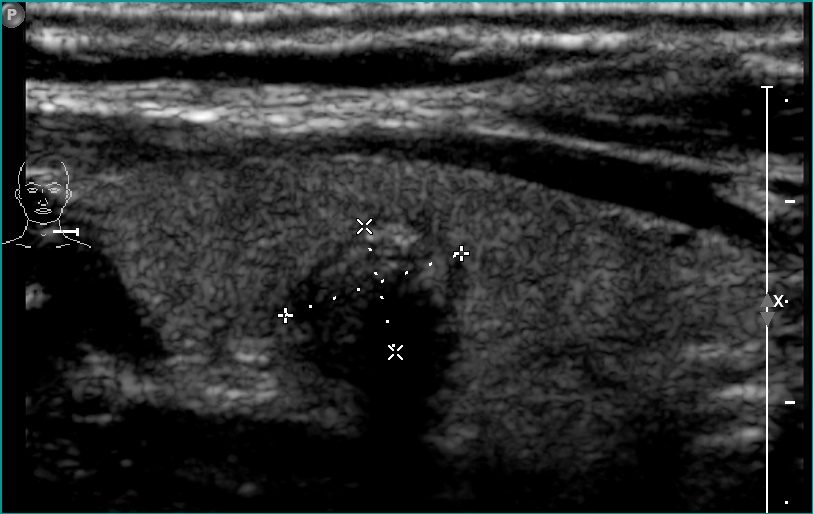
Ultrasound of the thyroid gland.
Image 1: B-mode, with calipers.
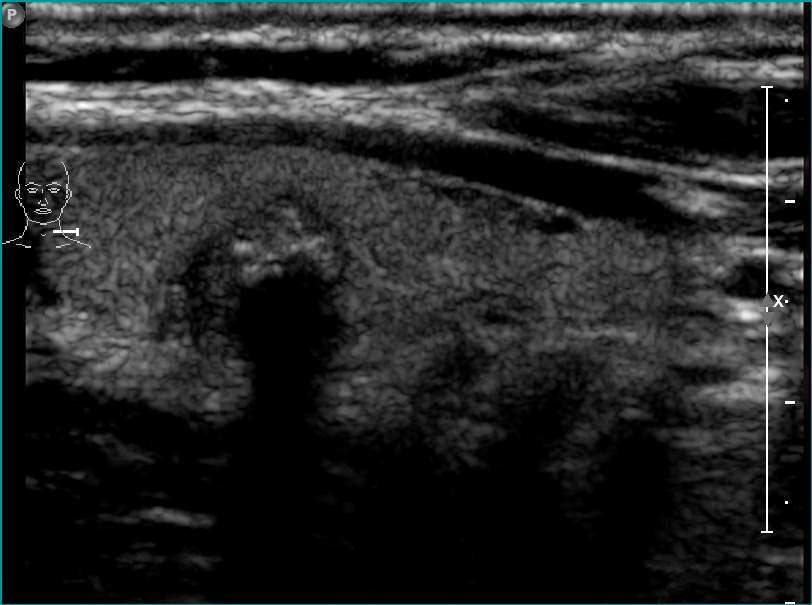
Image 2: B-mode.
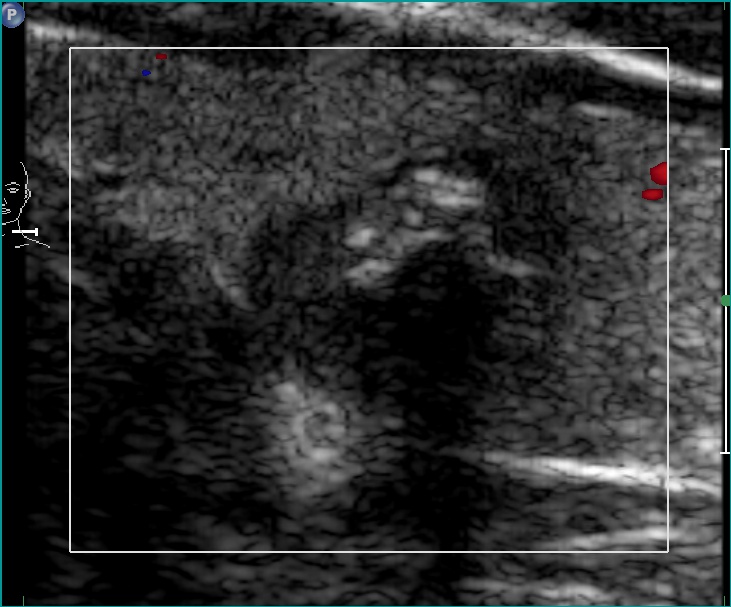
Image 3: Doppler mode.
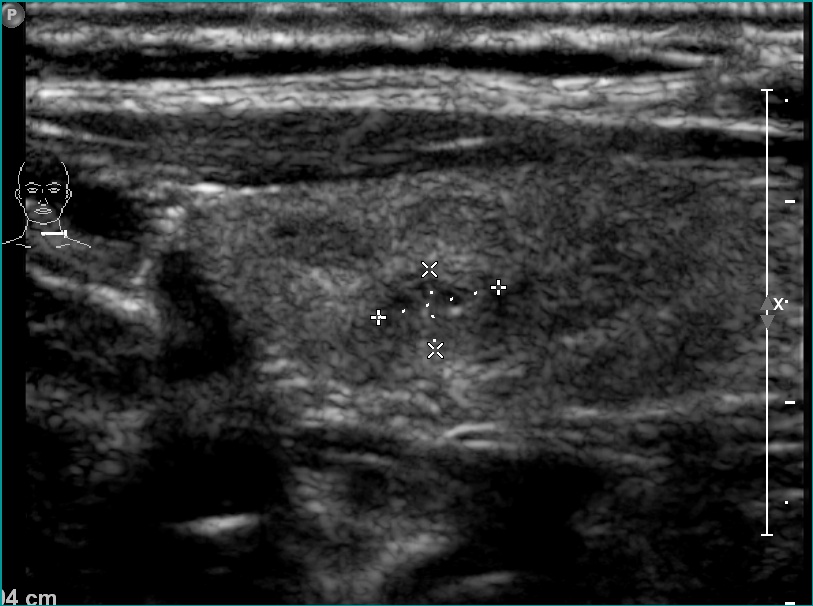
Image 4: B-mode, with calipers.
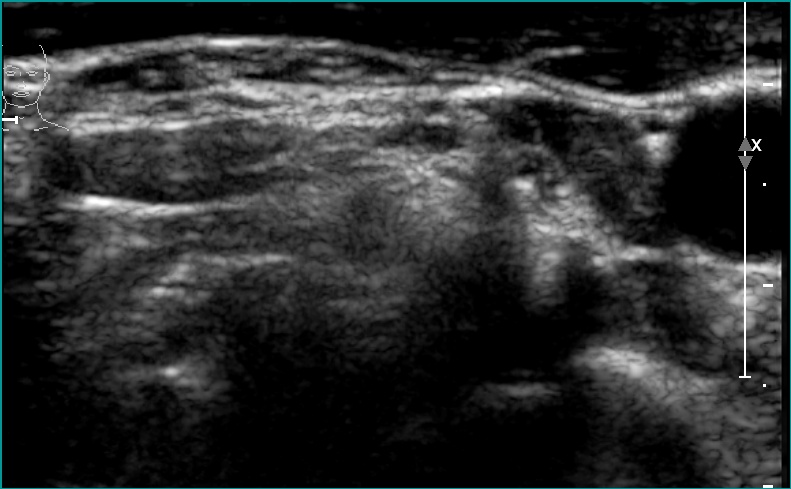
Image 5: B-mode, transverse.
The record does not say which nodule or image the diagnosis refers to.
Postoperative pathology: malignant.